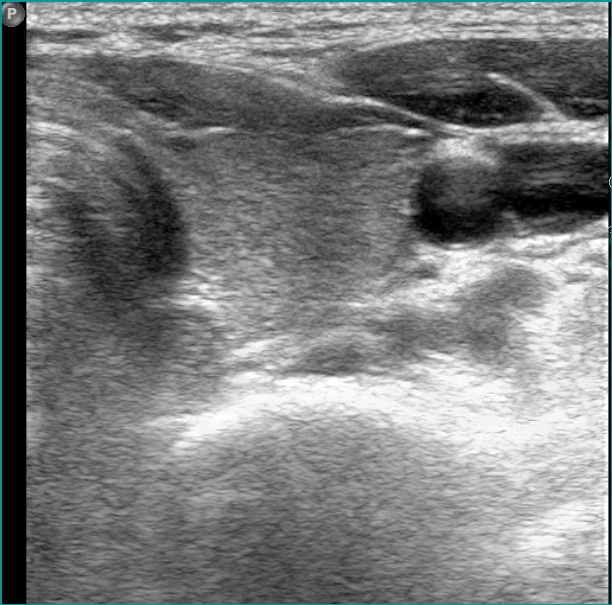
Thyroid sonography.
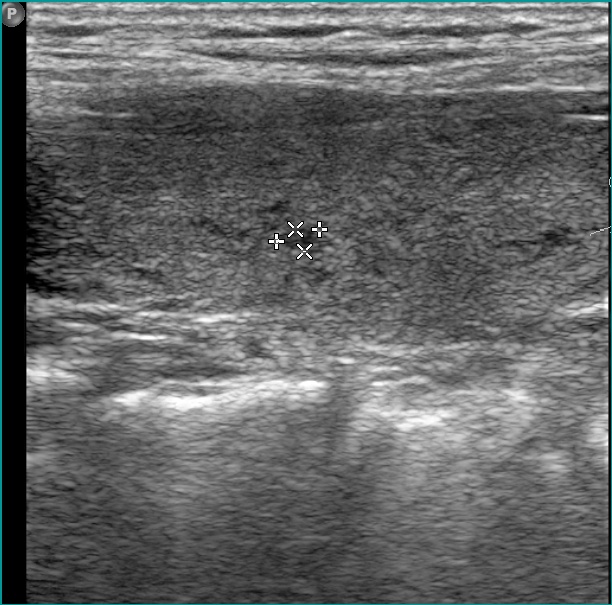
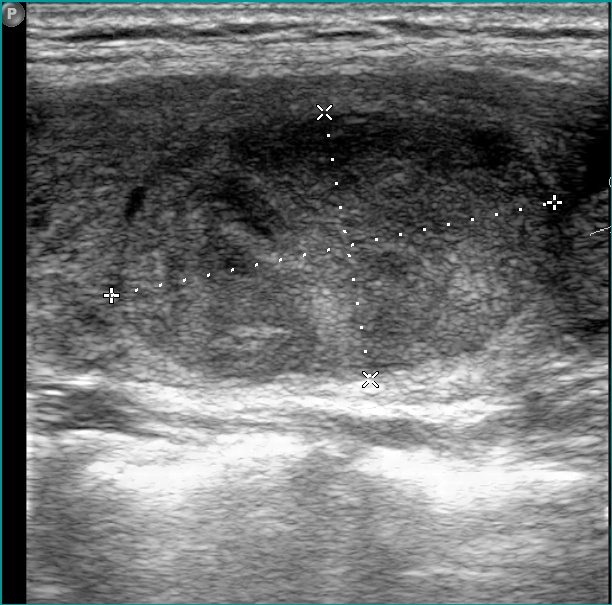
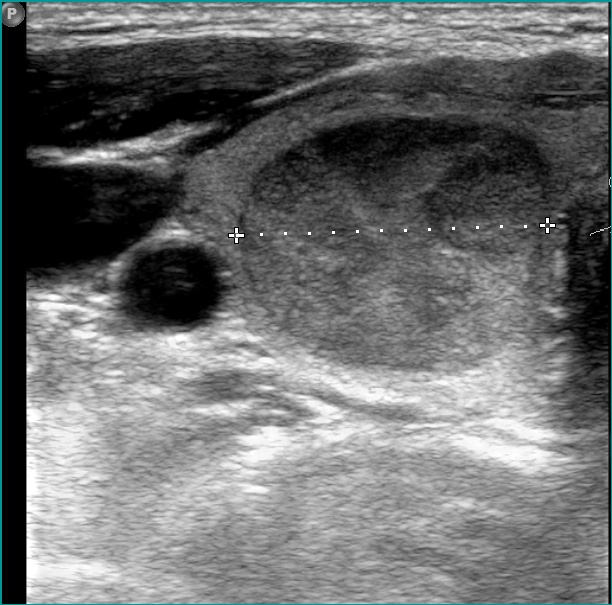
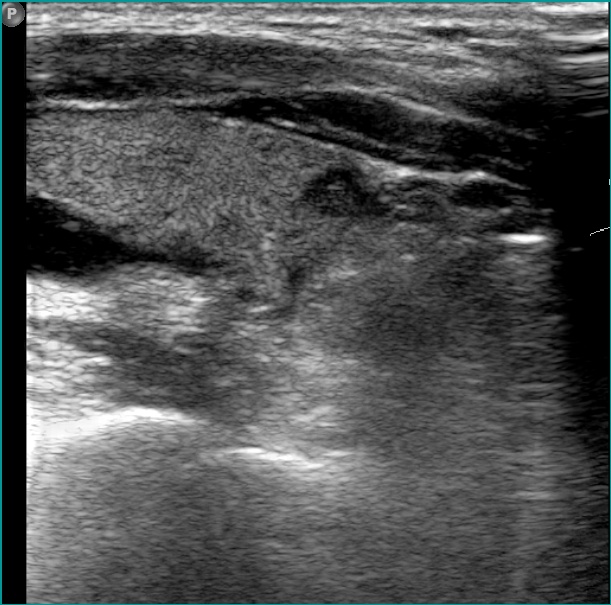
Grey-scale: all images. Transverse: images 1 and 4. Longitudinal: image 2. Calipers are placed on images 2, 3 and 4.
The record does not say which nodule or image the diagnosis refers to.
Surgical histology: benign.